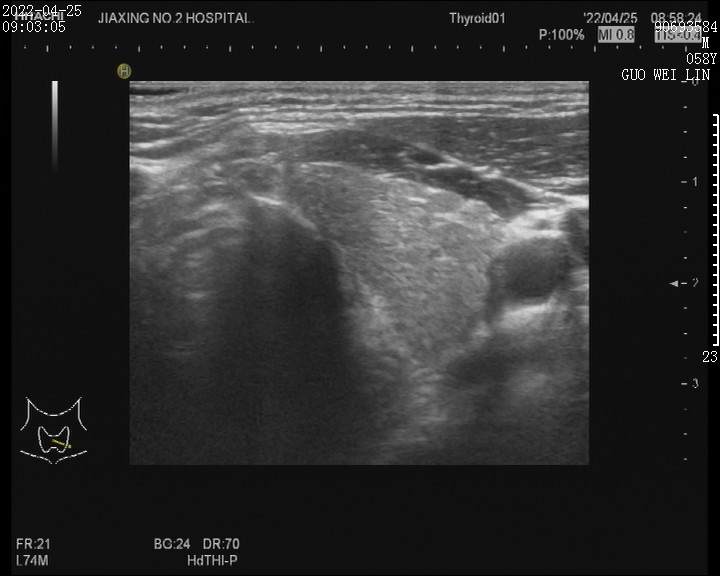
Ultrasound of the thyroid and neck.
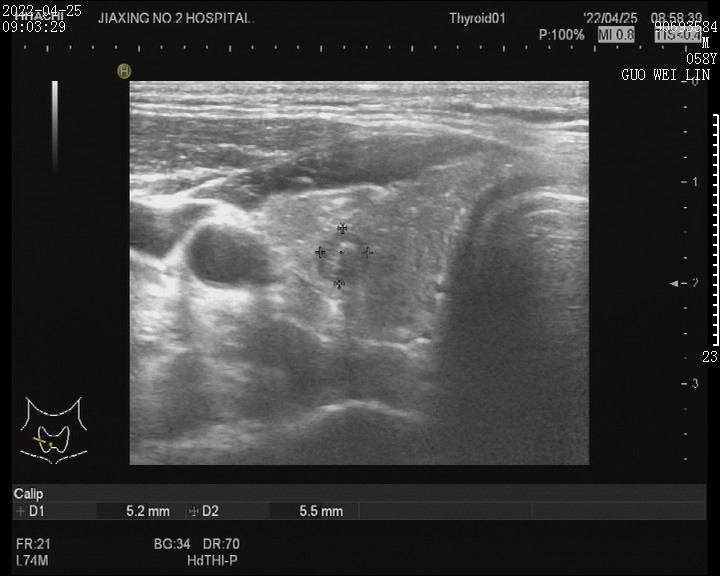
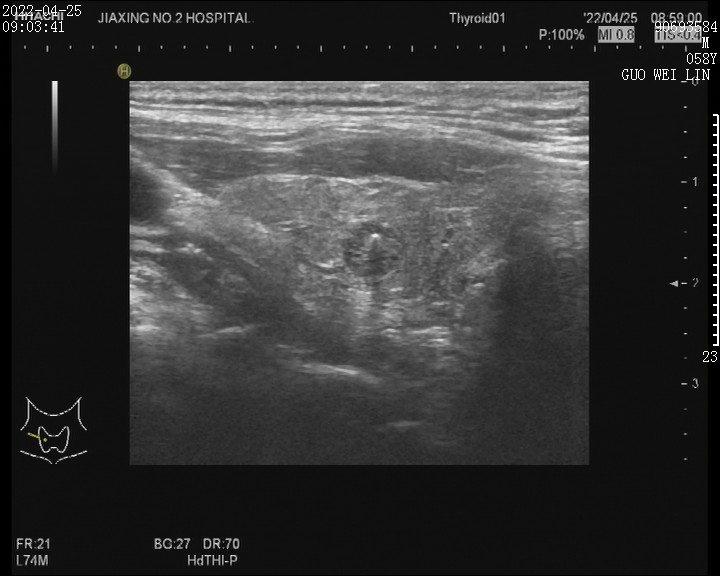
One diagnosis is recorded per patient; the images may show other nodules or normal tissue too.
{"images": [{"image": 1, "mode": "B-mode", "plane": "transverse", "calipers": false}, {"image": 2, "mode": "B-mode", "plane": "transverse", "calipers": true}, {"image": 3, "mode": "B-mode", "plane": null, "calipers": false}], "surgical_pathology": "benign"}